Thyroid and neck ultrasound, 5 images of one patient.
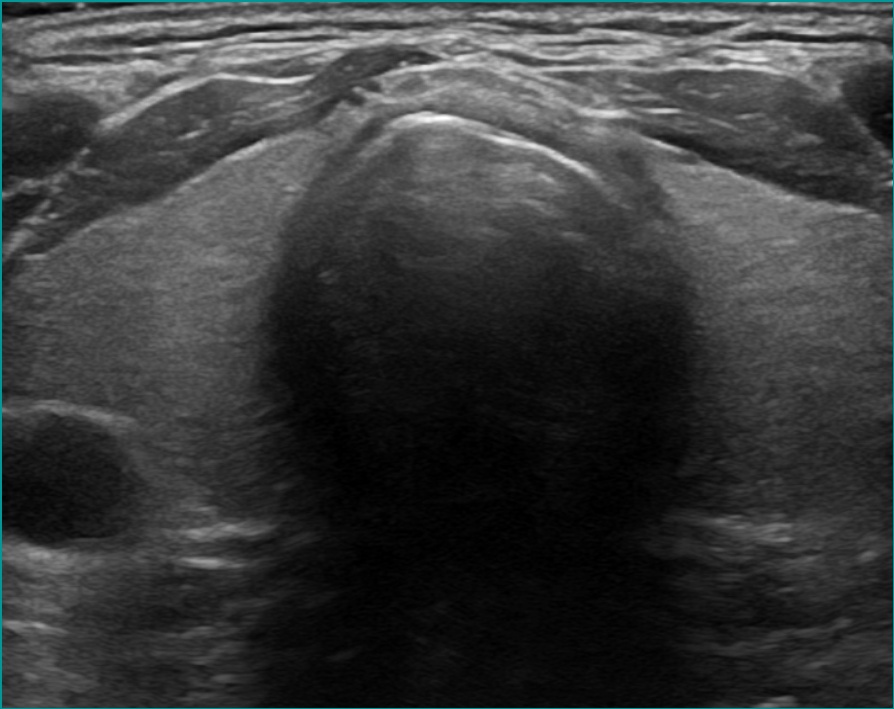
Image 1: Grey-scale, transverse.
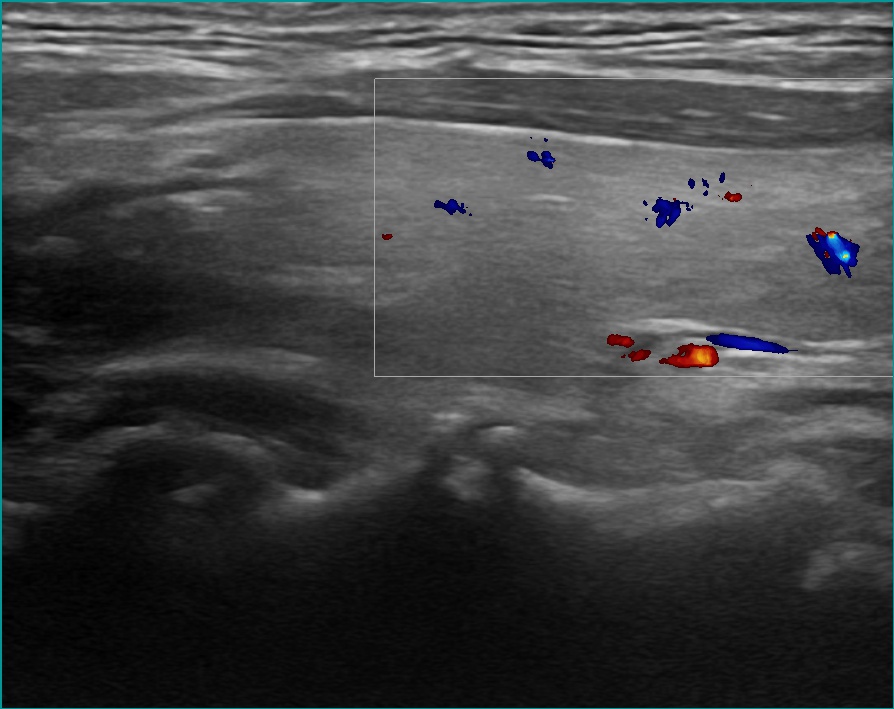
Image 2: Colour flow Doppler, longitudinal.
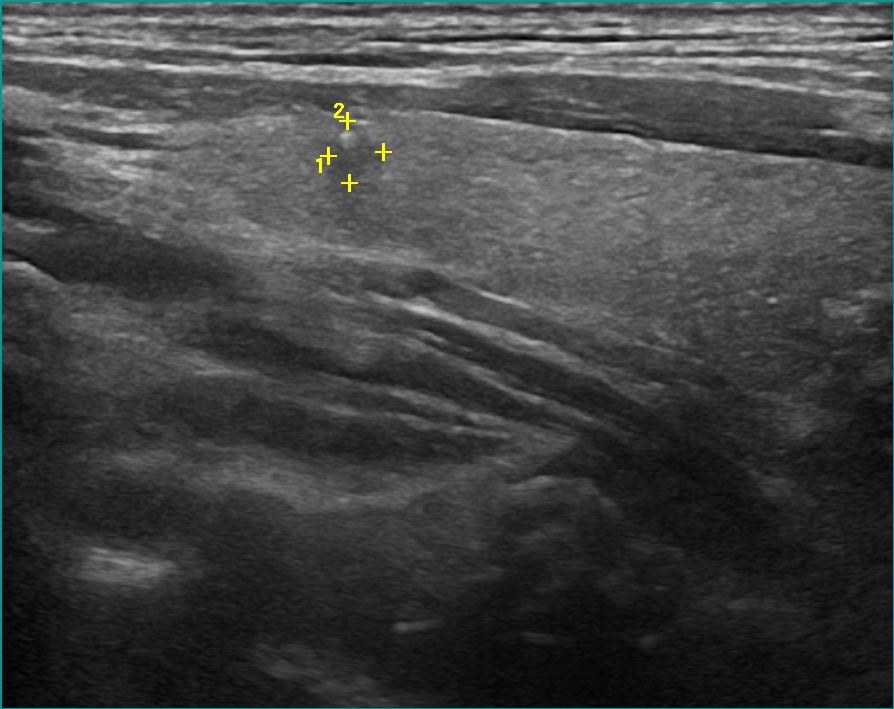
Image 3: Grey-scale, longitudinal, with calipers.
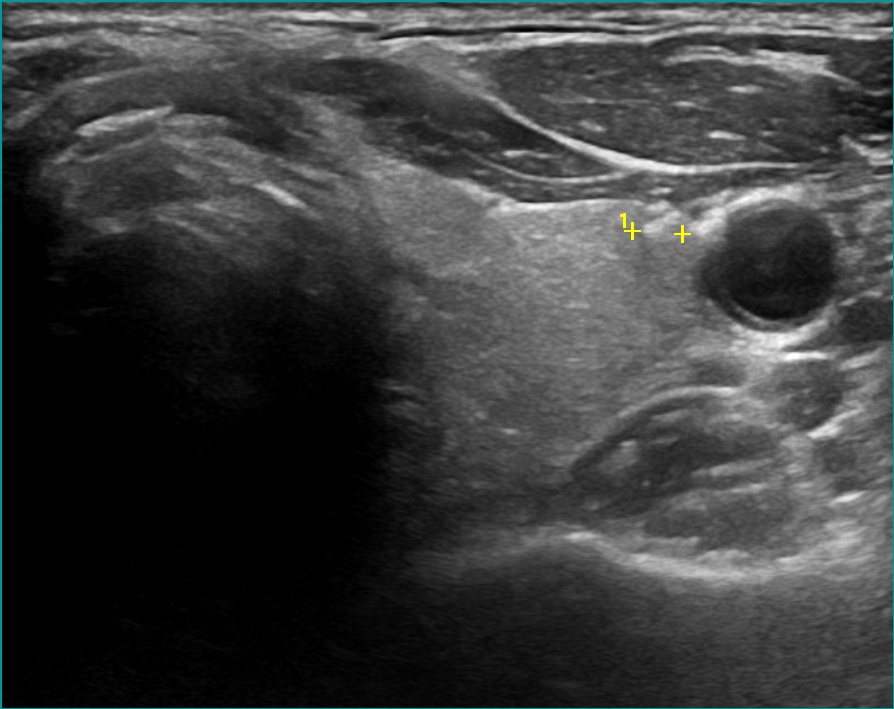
Image 4: Grey-scale, transverse, with calipers.
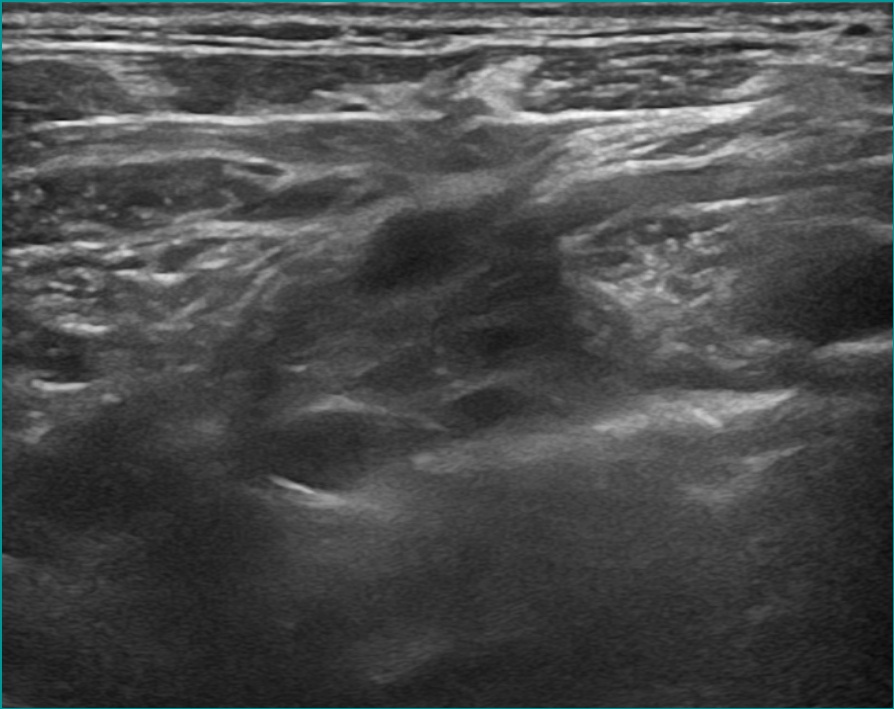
Image 5: Grey-scale.
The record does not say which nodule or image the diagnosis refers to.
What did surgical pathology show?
Benign.